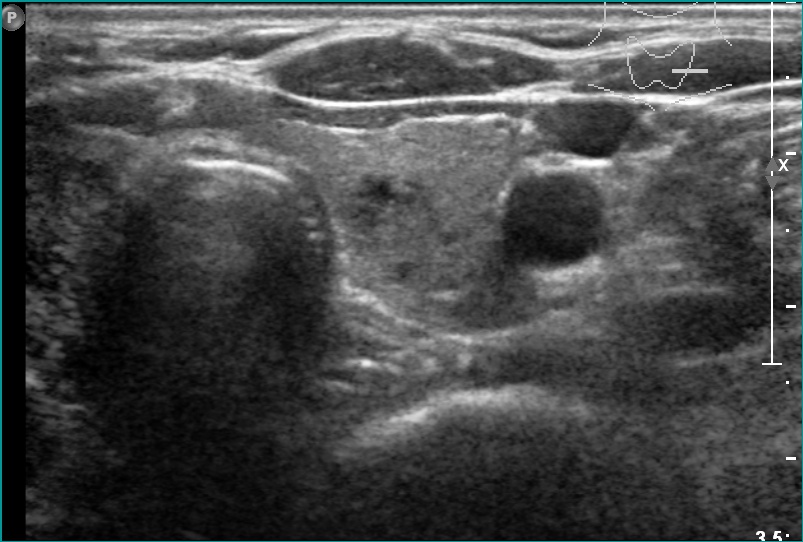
Neck ultrasound for thyroid disease.
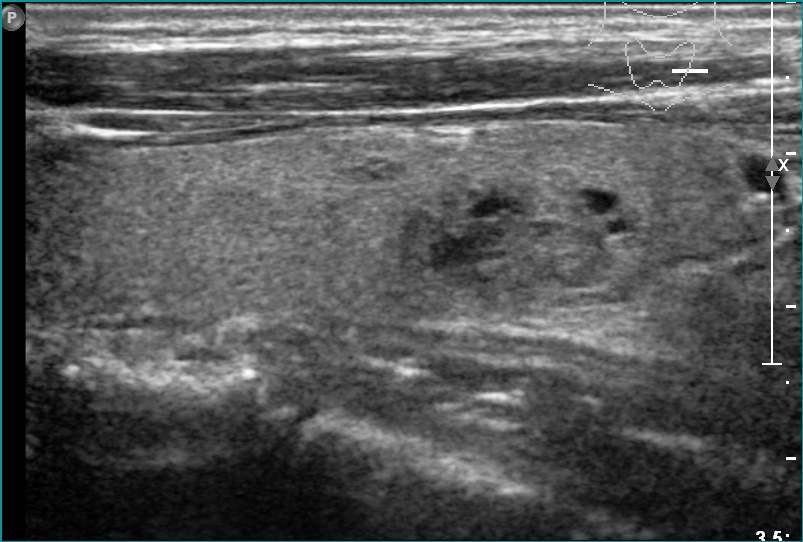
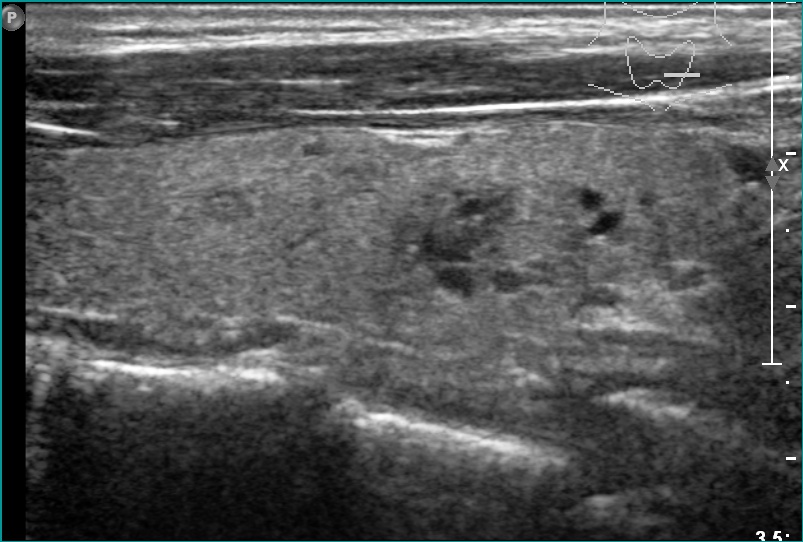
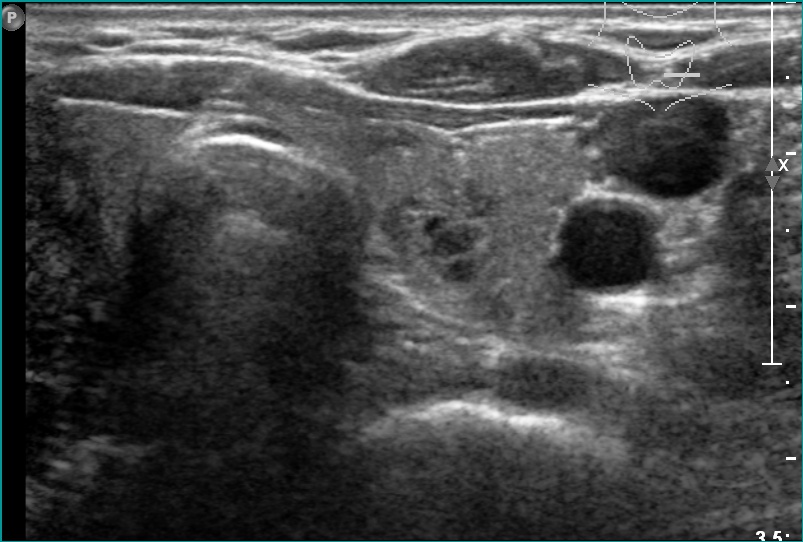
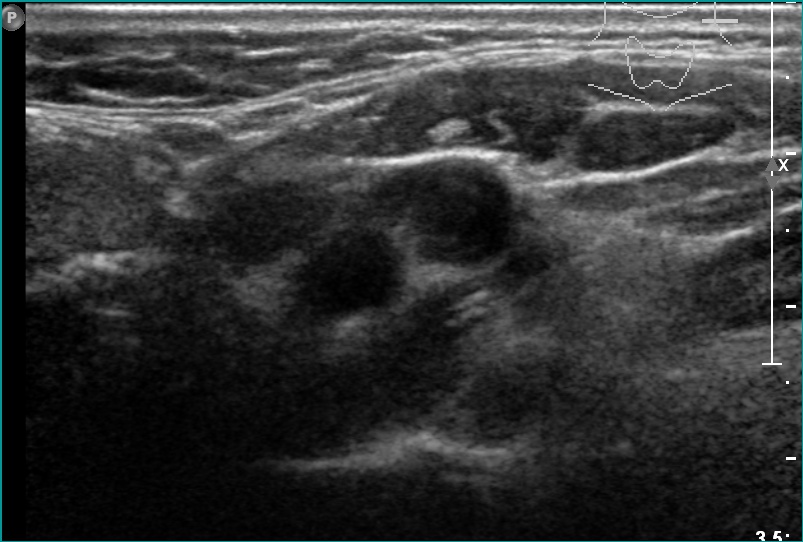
B-mode: all images. Transverse: images 1 and 4. No calipers are shown.
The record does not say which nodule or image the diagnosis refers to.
Postoperative pathology: malignant.